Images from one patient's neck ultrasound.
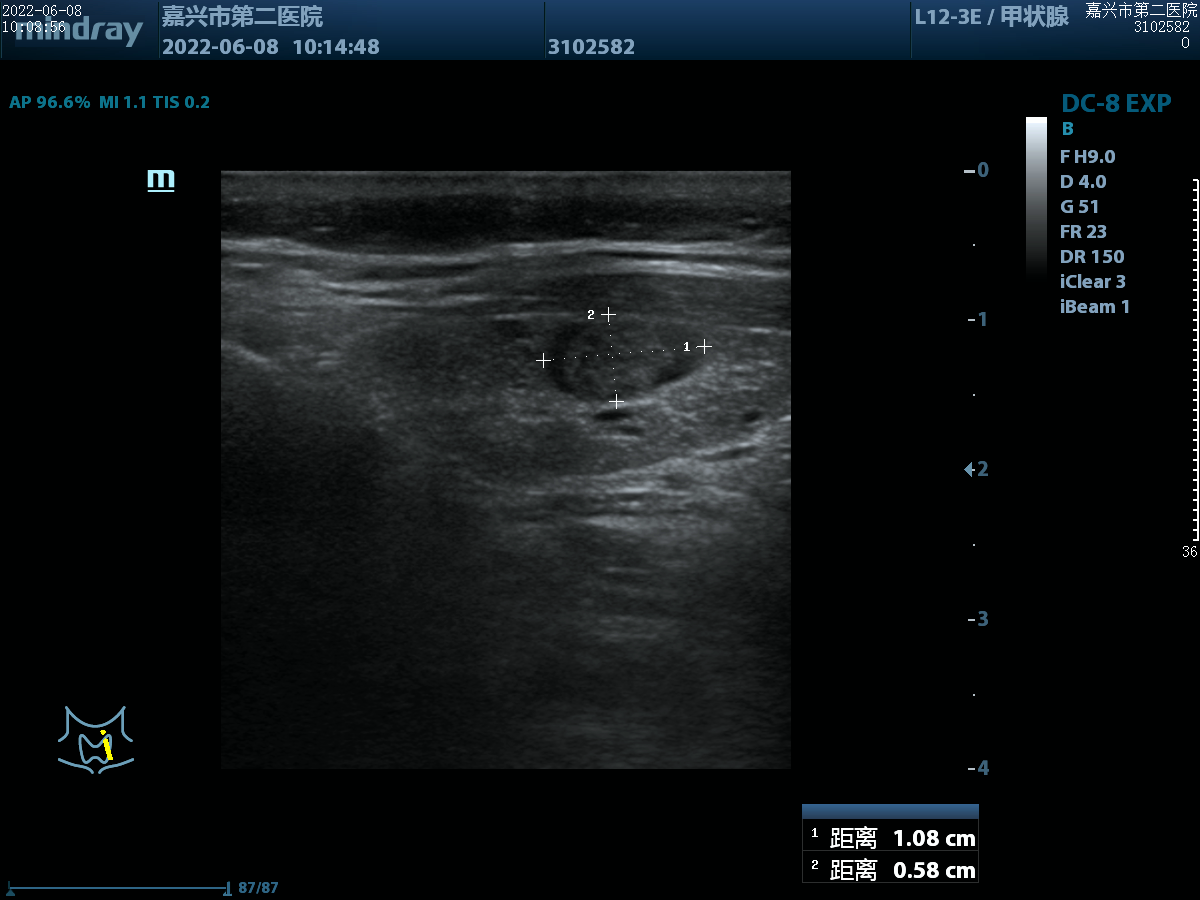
Image 1: B-mode, with calipers.
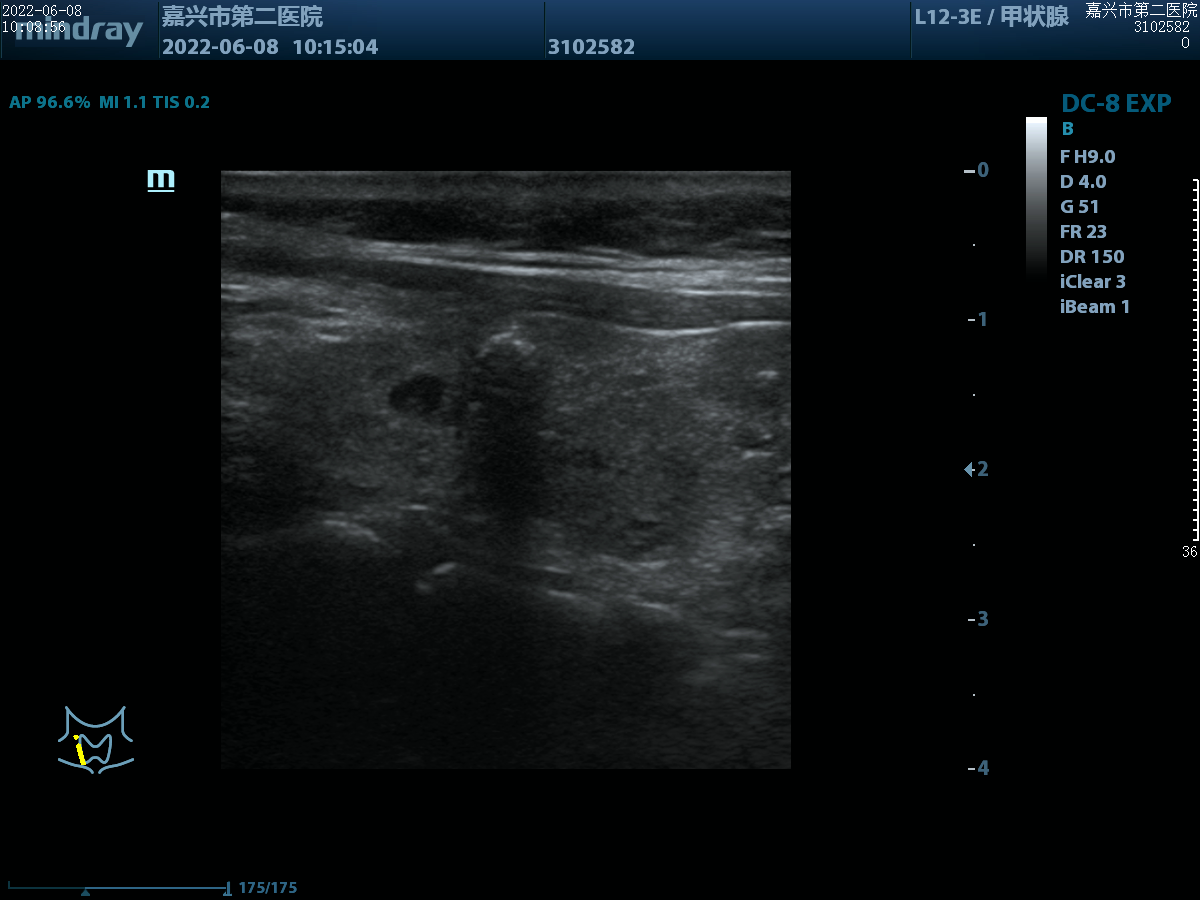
Image 2: B-mode, longitudinal.
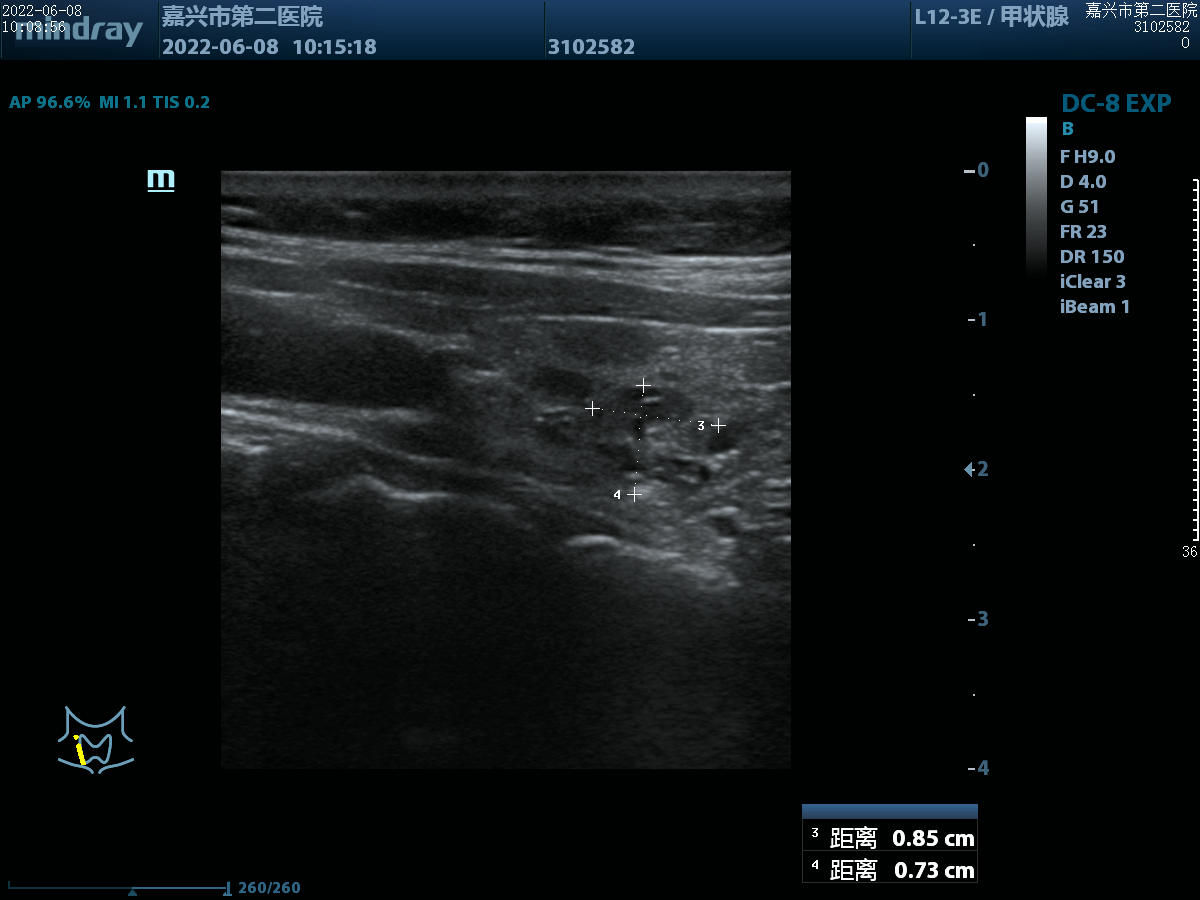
Image 3: B-mode, with calipers.
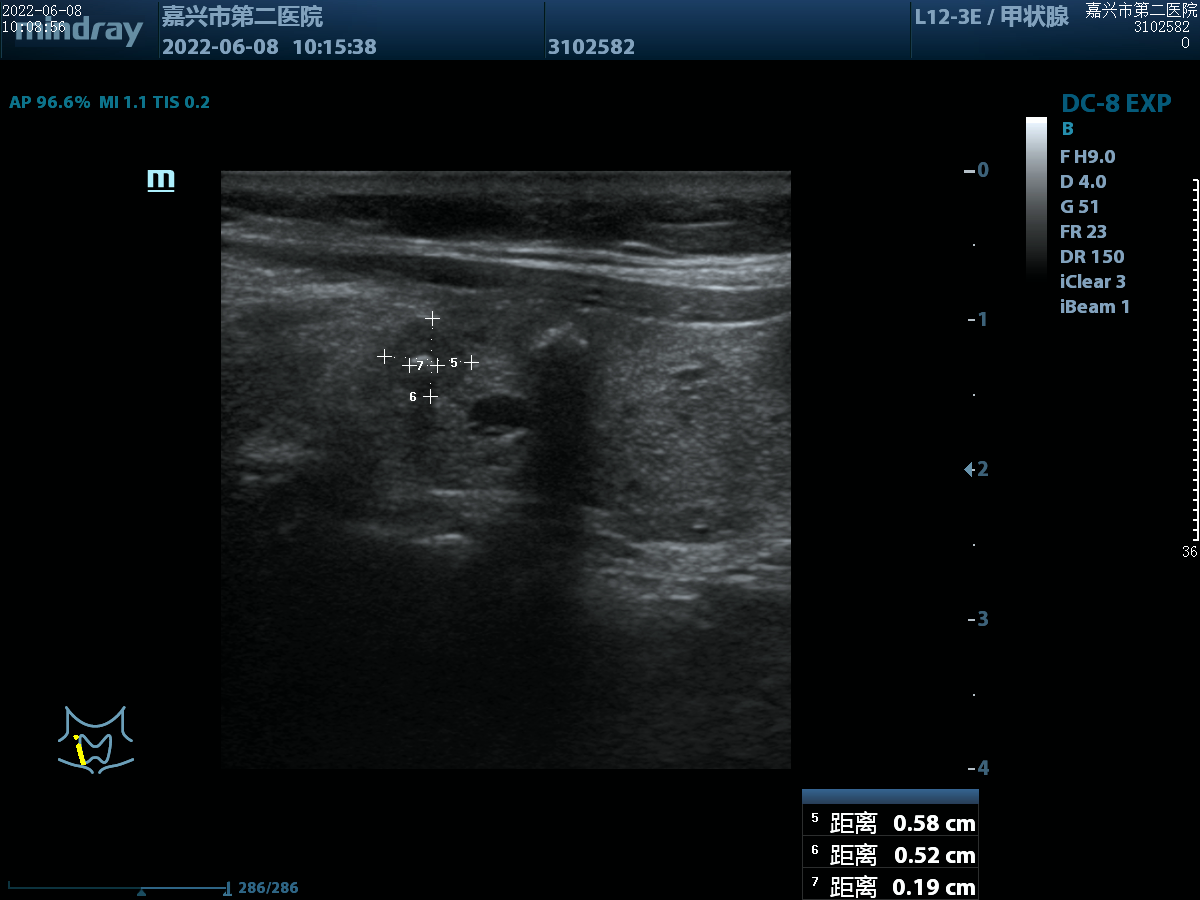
Image 4: B-mode, with calipers.
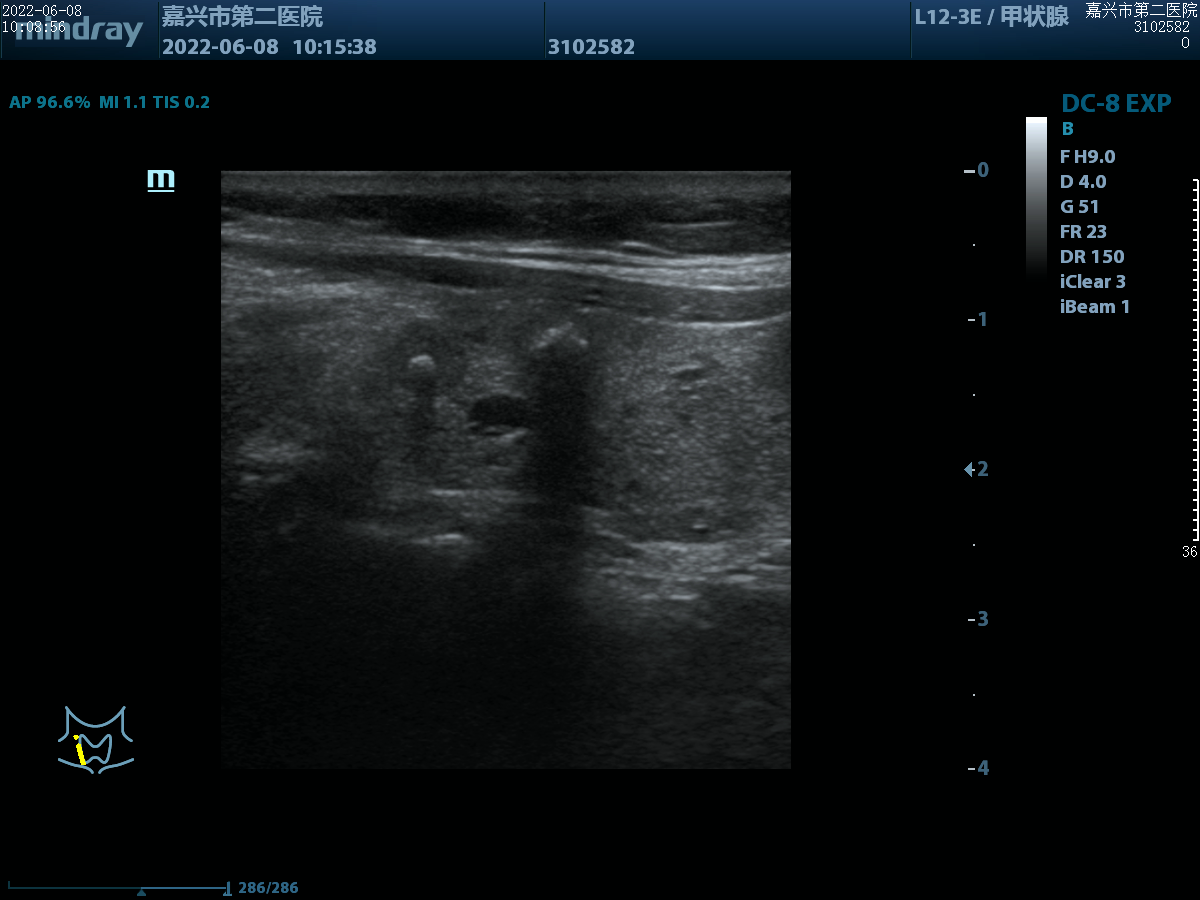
Image 5: B-mode.
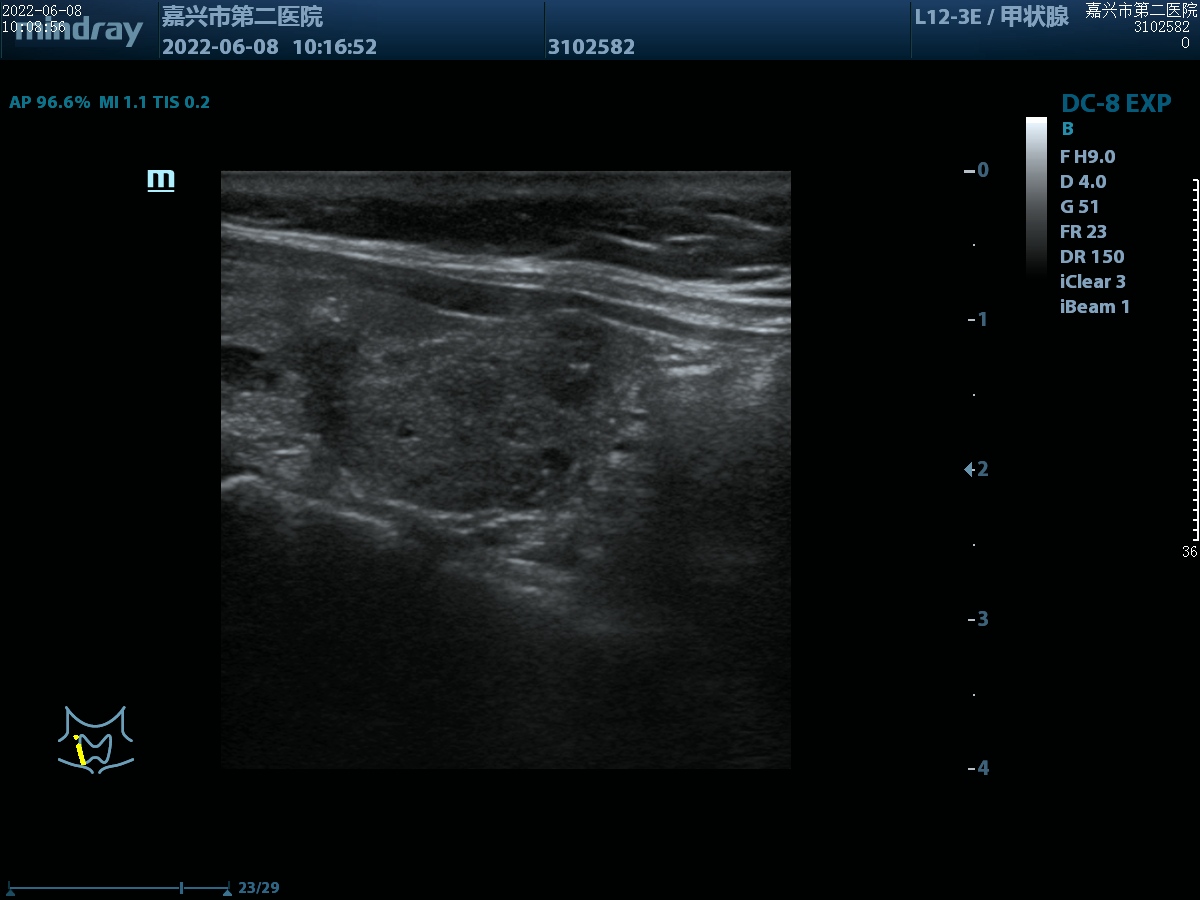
Image 6: B-mode, longitudinal.
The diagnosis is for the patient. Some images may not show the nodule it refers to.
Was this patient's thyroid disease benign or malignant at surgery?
Malignant.